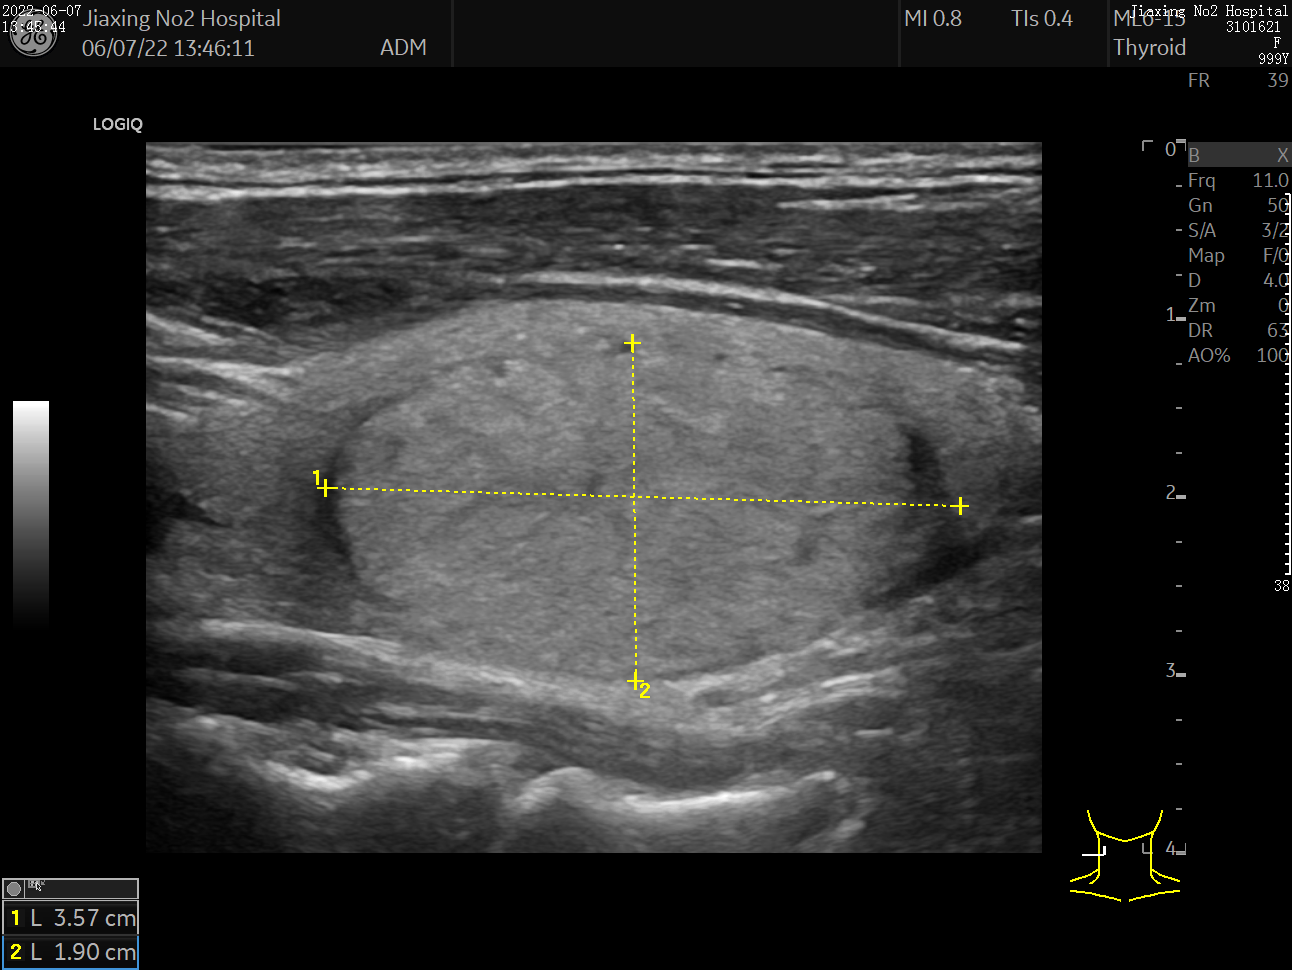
Thyroid and neck sonography.
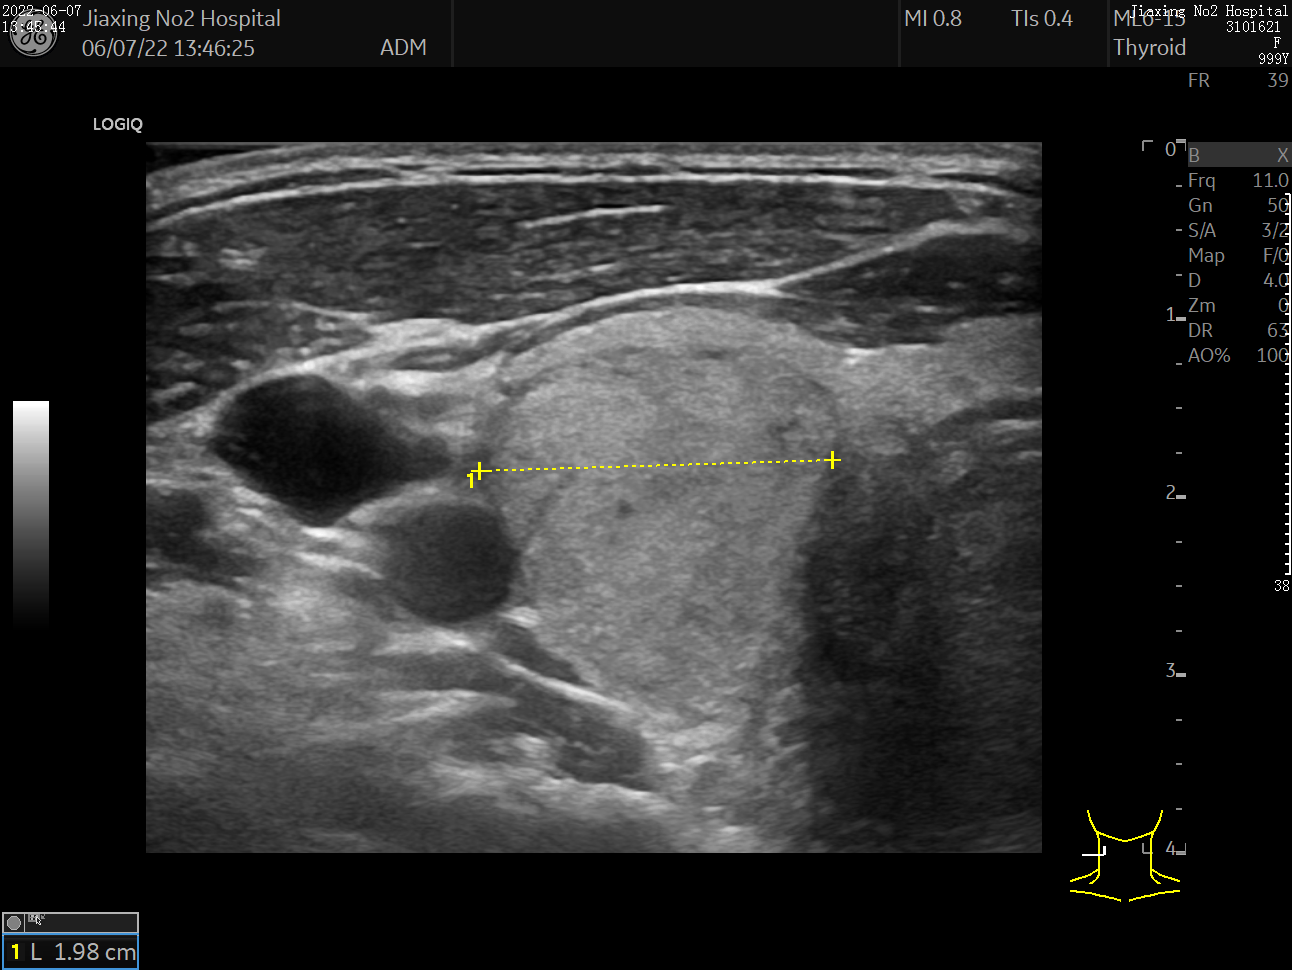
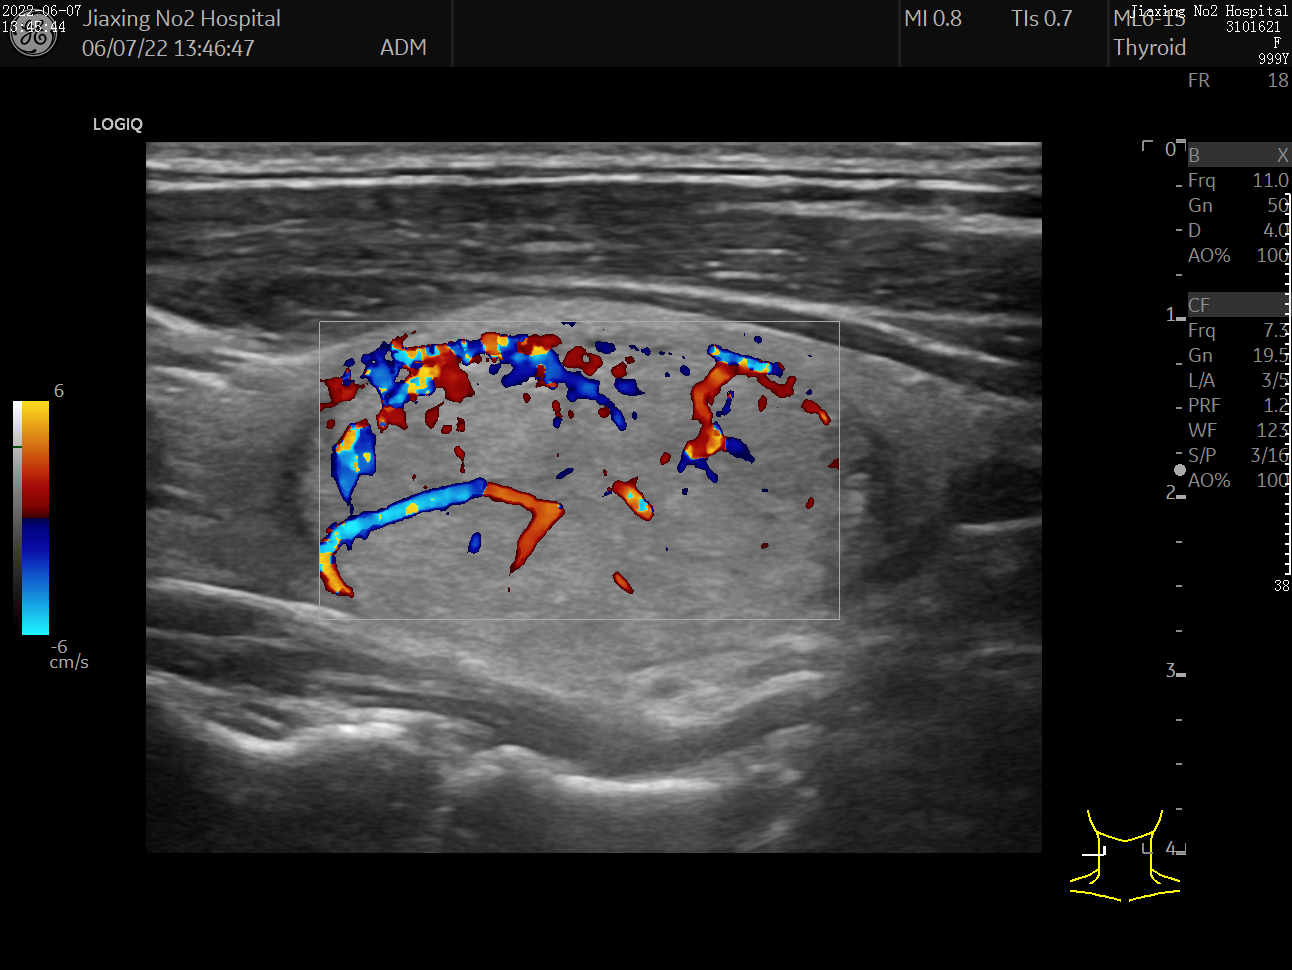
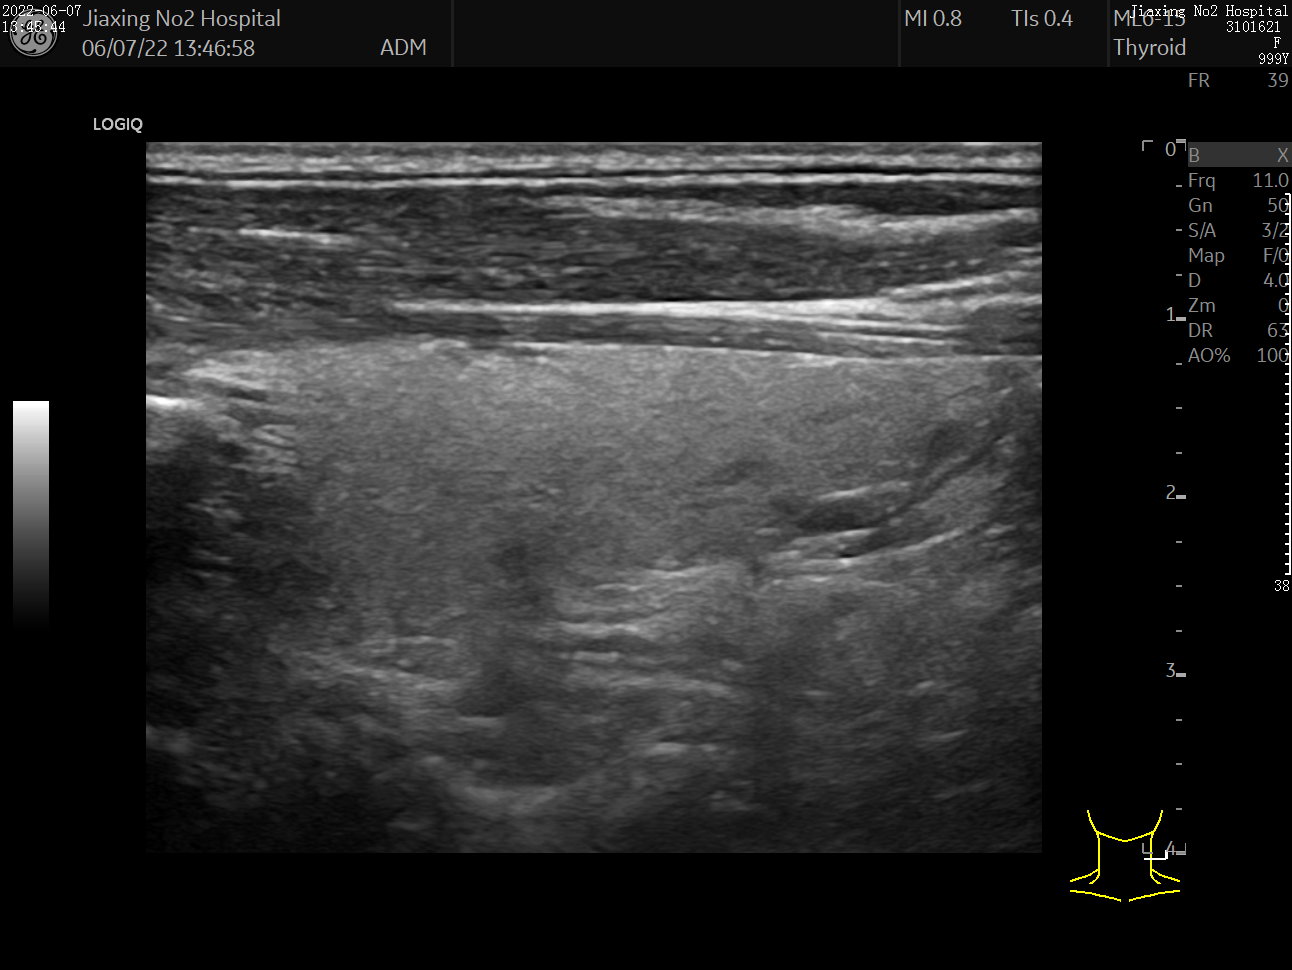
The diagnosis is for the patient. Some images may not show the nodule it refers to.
{"images": [{"image": 1, "mode": "B-mode", "plane": "longitudinal", "calipers": true}, {"image": 2, "mode": "B-mode", "plane": "transverse", "calipers": true}, {"image": 3, "mode": "colour Doppler", "plane": "longitudinal", "calipers": false}, {"image": 4, "mode": "B-mode", "plane": "longitudinal", "calipers": false}], "surgical_pathology": "benign"}